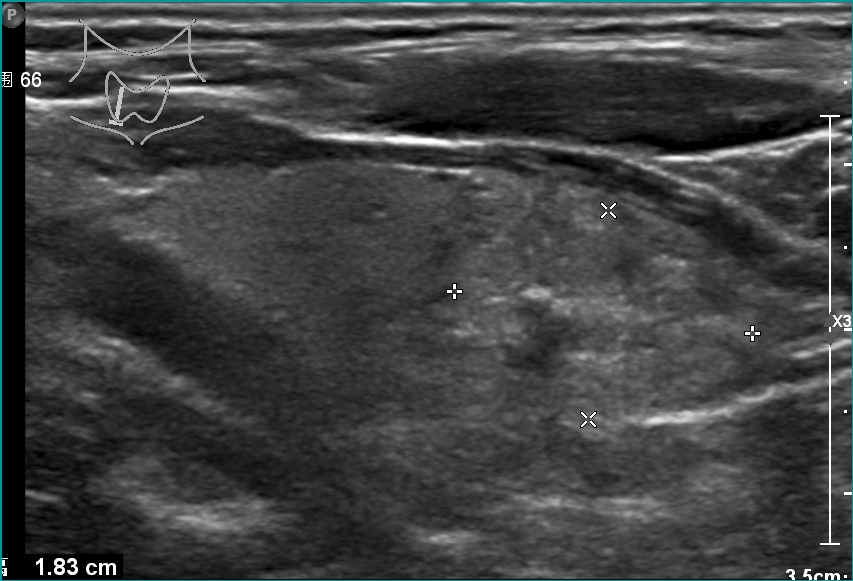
Thyroid sonography.
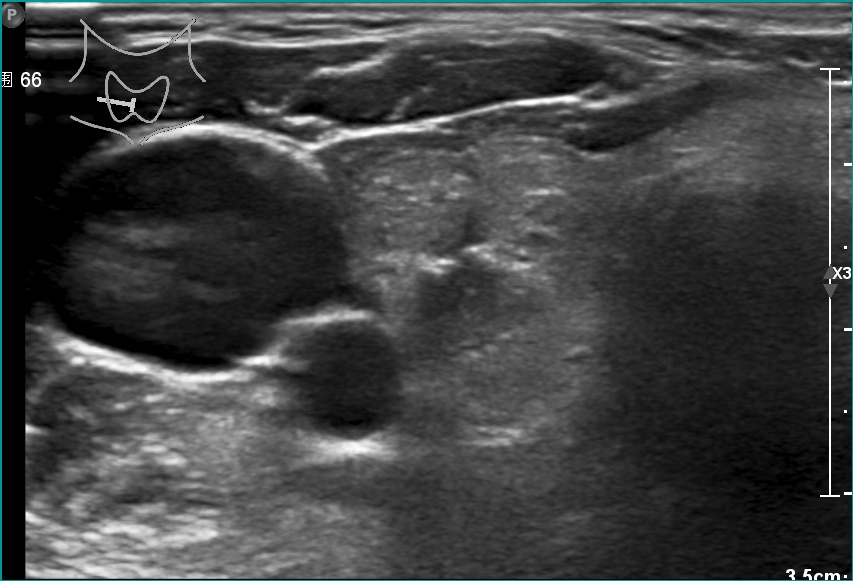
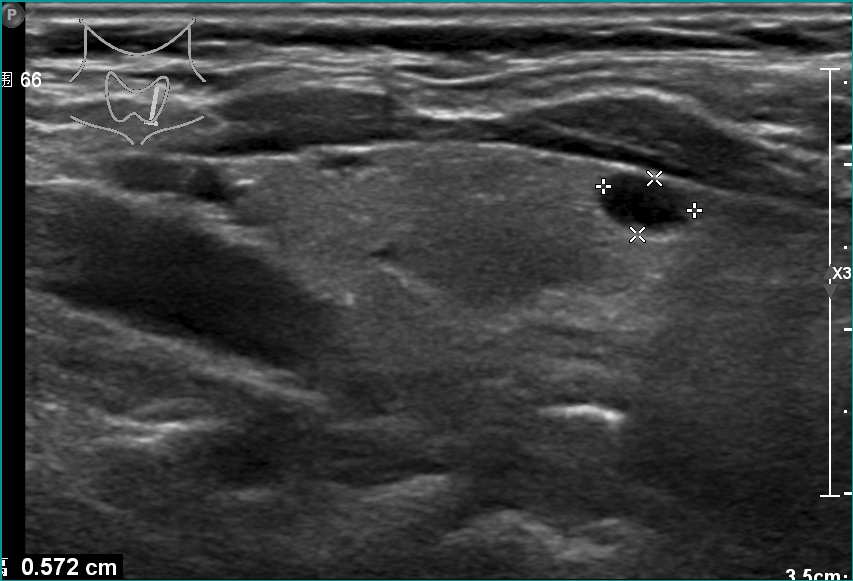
B-mode: all images. Transverse: image 2. Longitudinal: image 3. Calipers are placed on images 1 and 3.
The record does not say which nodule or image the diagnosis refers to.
Final histological diagnosis after thyroidectomy: benign.